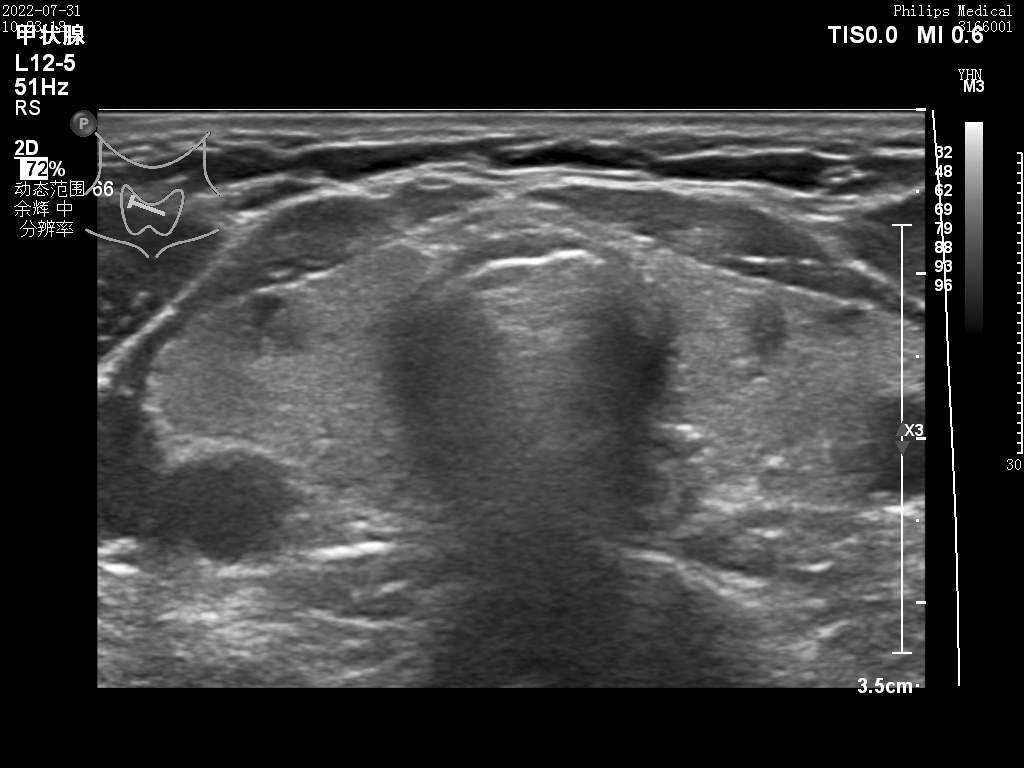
Neck ultrasound for thyroid disease.
Image 1: Grey-scale, transverse.
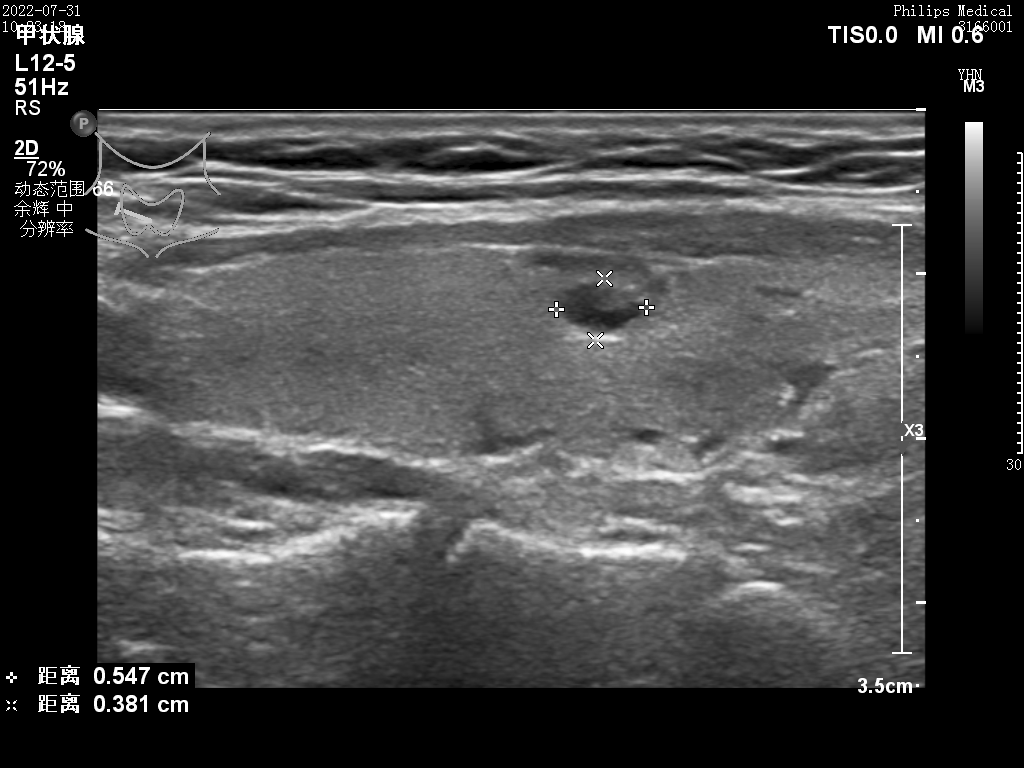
Image 2: Grey-scale, longitudinal, with calipers.
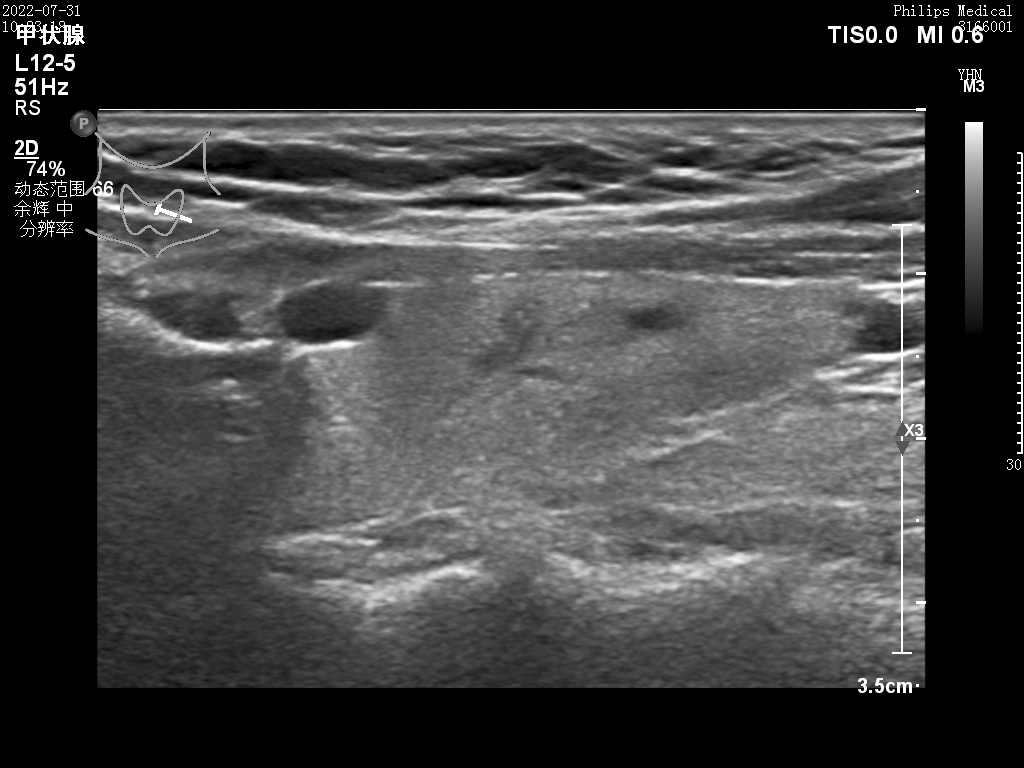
Image 3: Grey-scale, longitudinal.
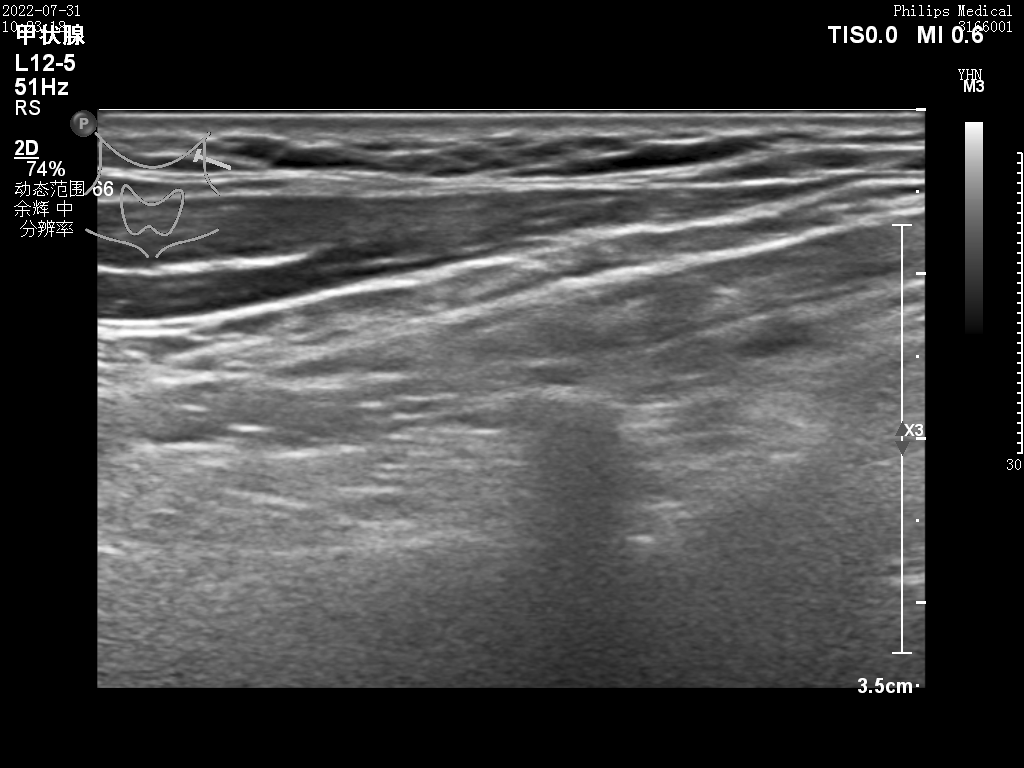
Image 4: Grey-scale.
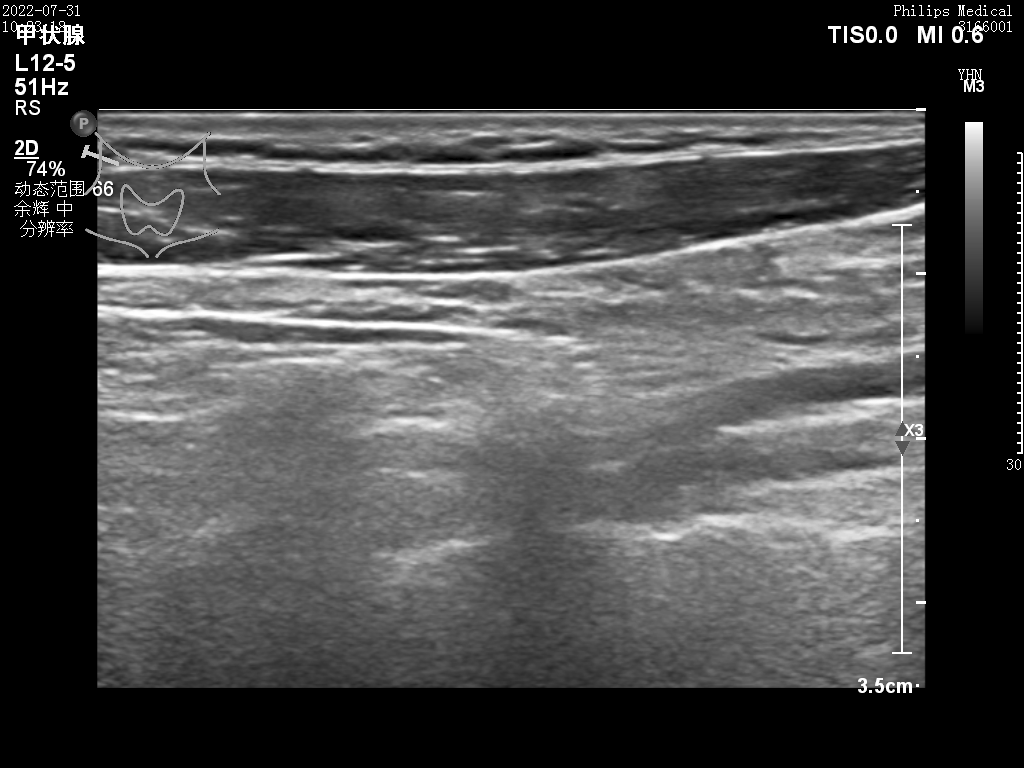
Image 5: Grey-scale.
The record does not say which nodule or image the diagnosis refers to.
Pathology after thyroid surgery: malignant.